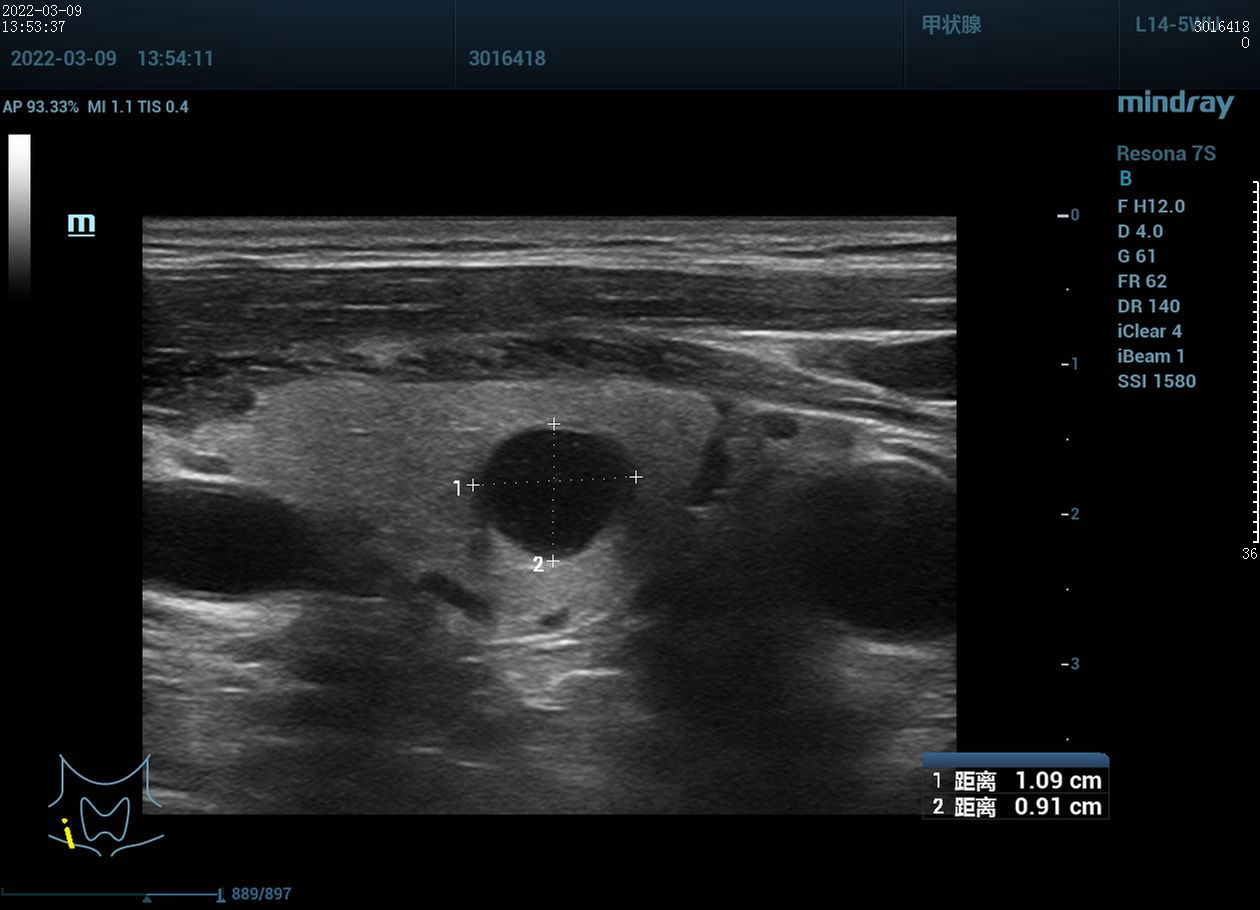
Neck ultrasound for thyroid disease.
Image 1: B-mode, with calipers.
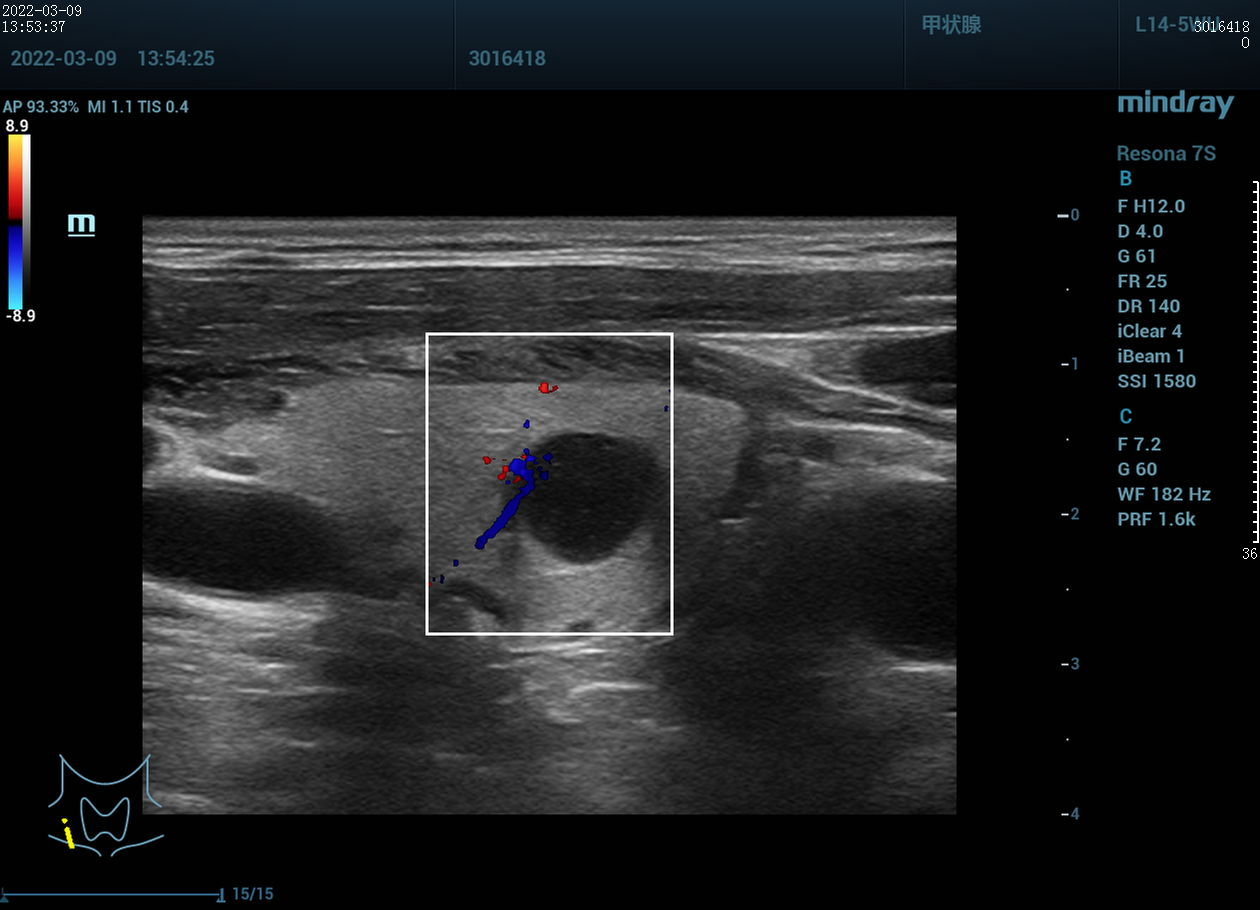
Image 2: Colour flow Doppler.
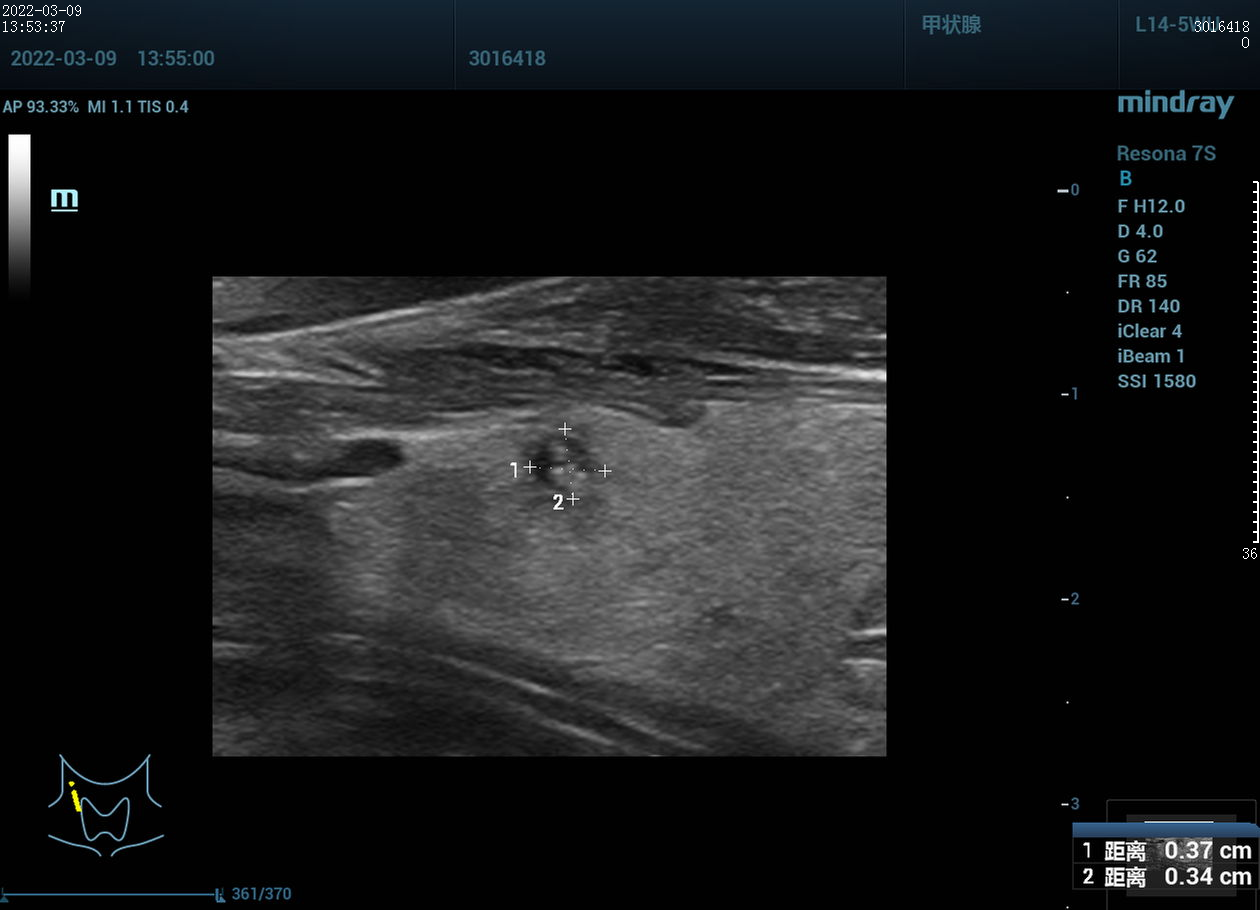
Image 3: B-mode, longitudinal, with calipers.
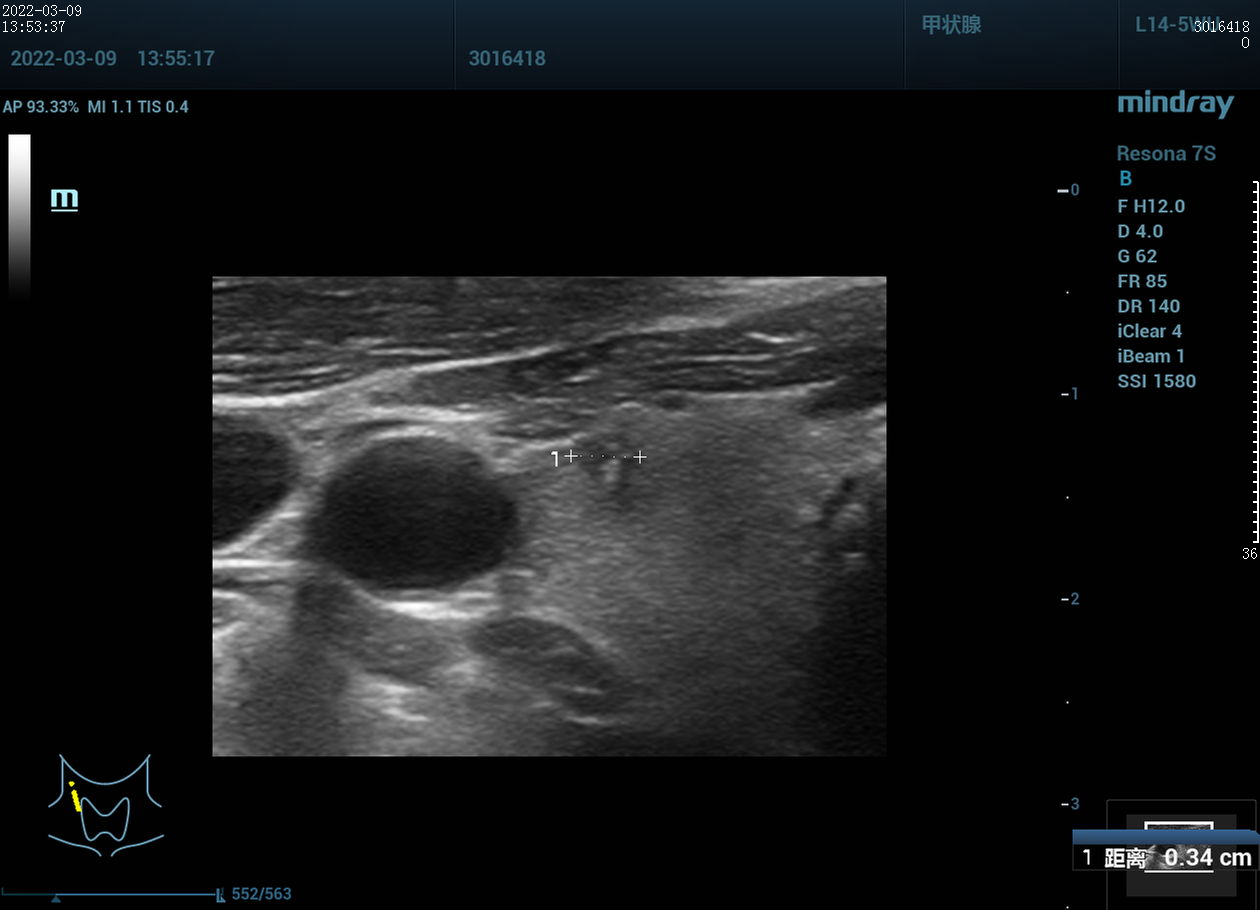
Image 4: B-mode, with calipers.
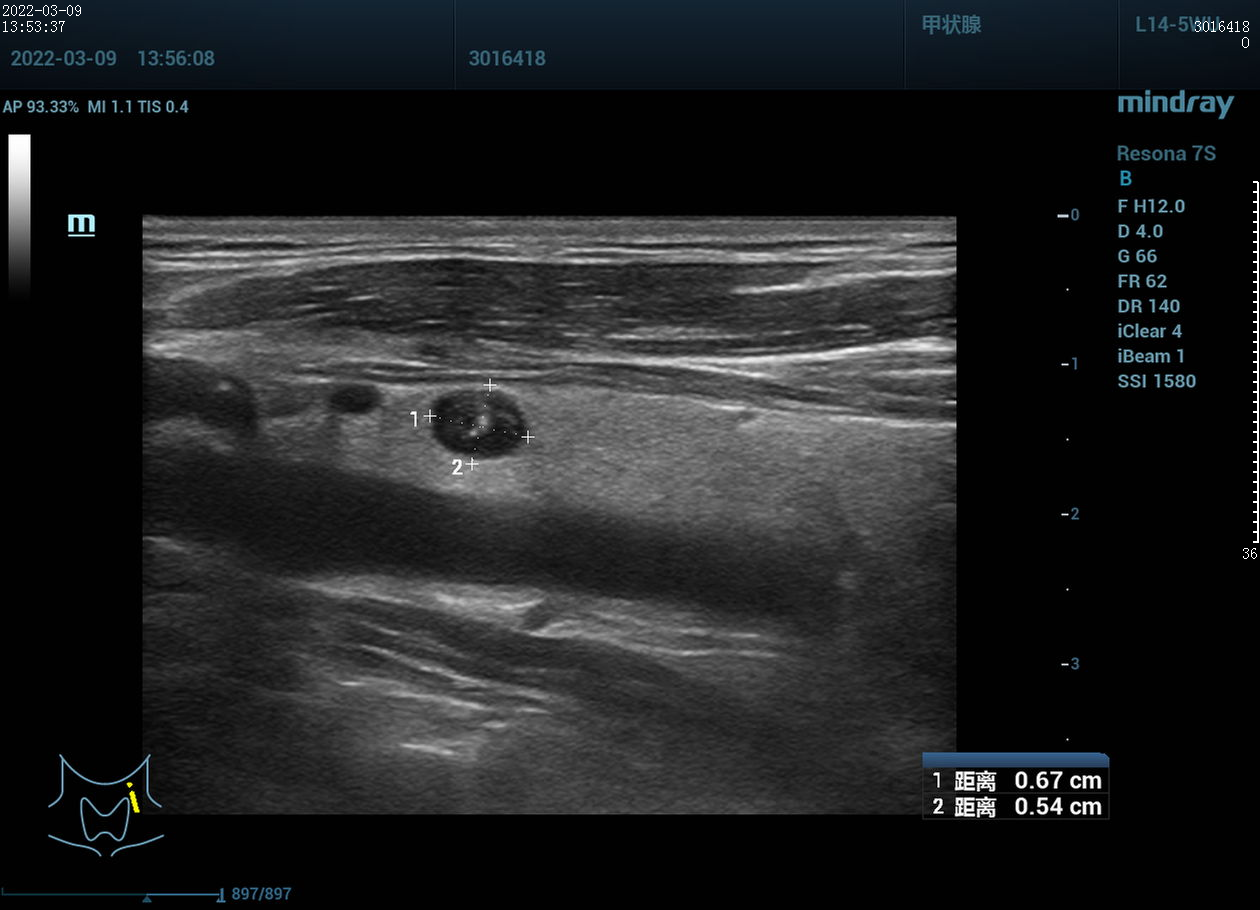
Image 5: B-mode, with calipers.
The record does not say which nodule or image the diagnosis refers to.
Postoperative pathology: benign.